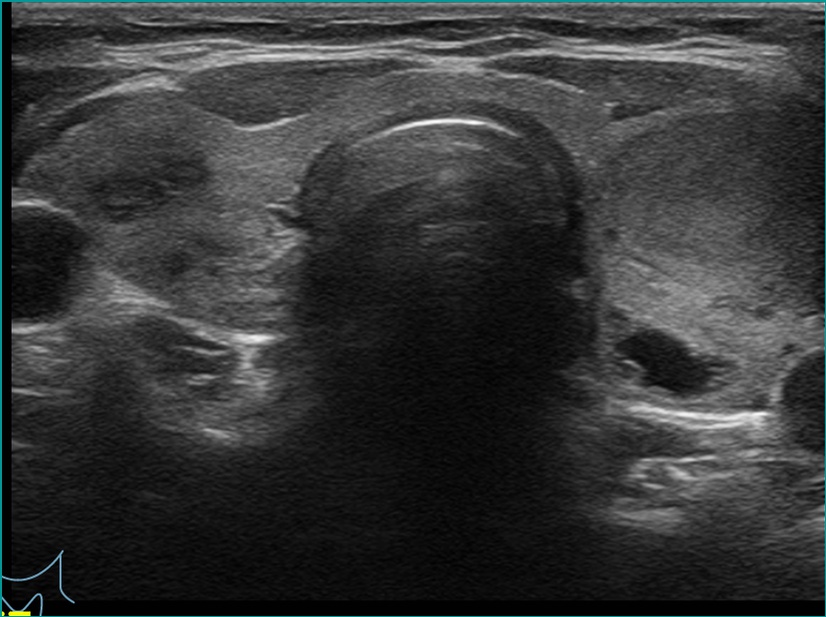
Ultrasound of the thyroid and neck.
Image 1: B-mode, transverse.
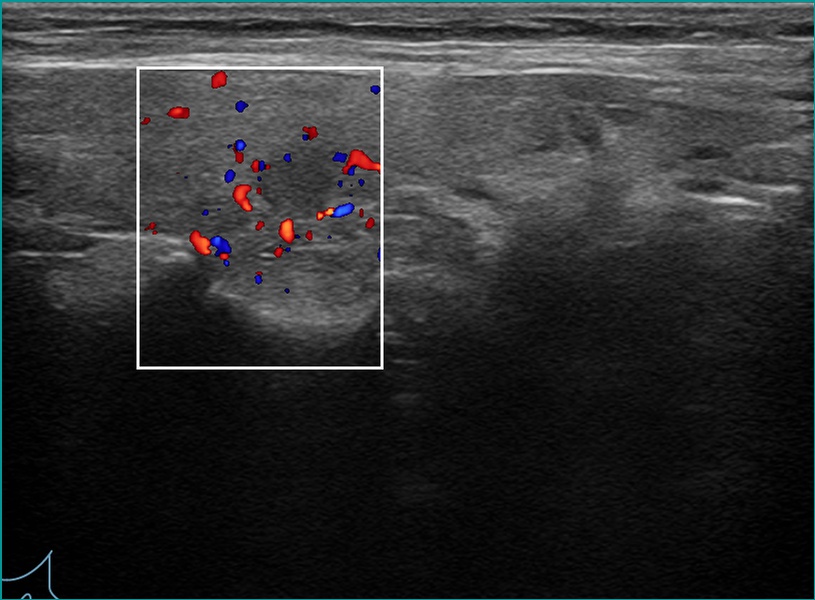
Image 2: Colour Doppler.
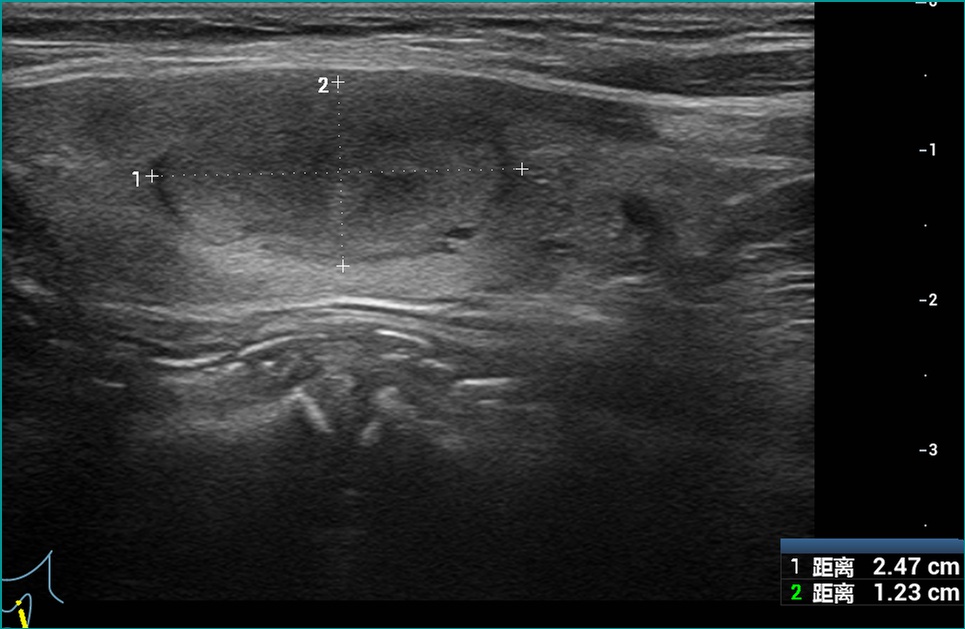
Image 3: B-mode, calipers placed.
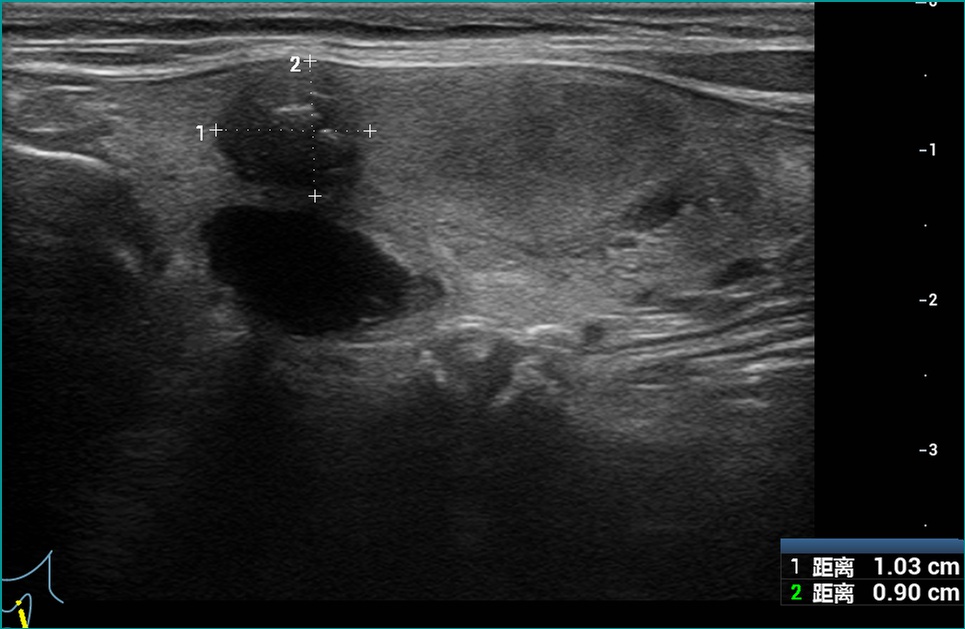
Image 4: B-mode, calipers placed.
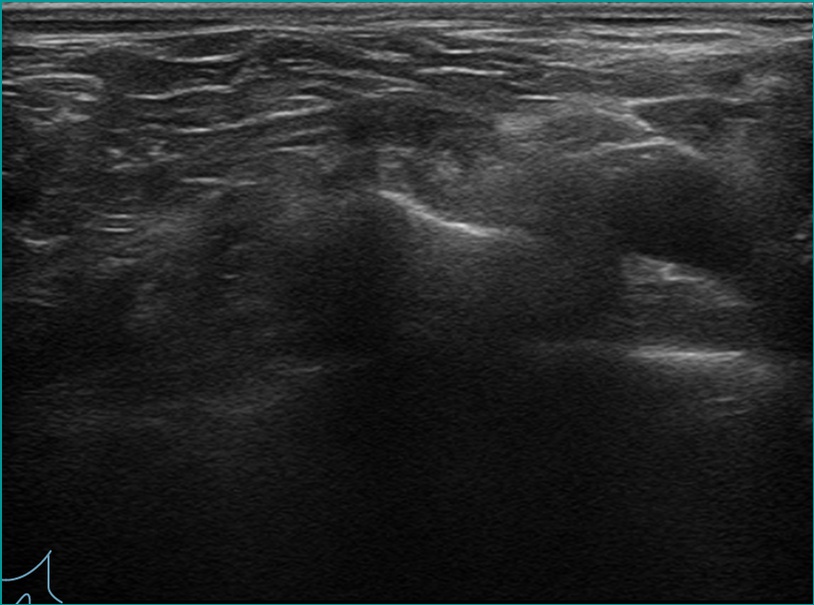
Image 5: B-mode.
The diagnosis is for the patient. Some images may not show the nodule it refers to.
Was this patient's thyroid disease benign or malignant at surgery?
Final histological diagnosis after thyroidectomy: malignant.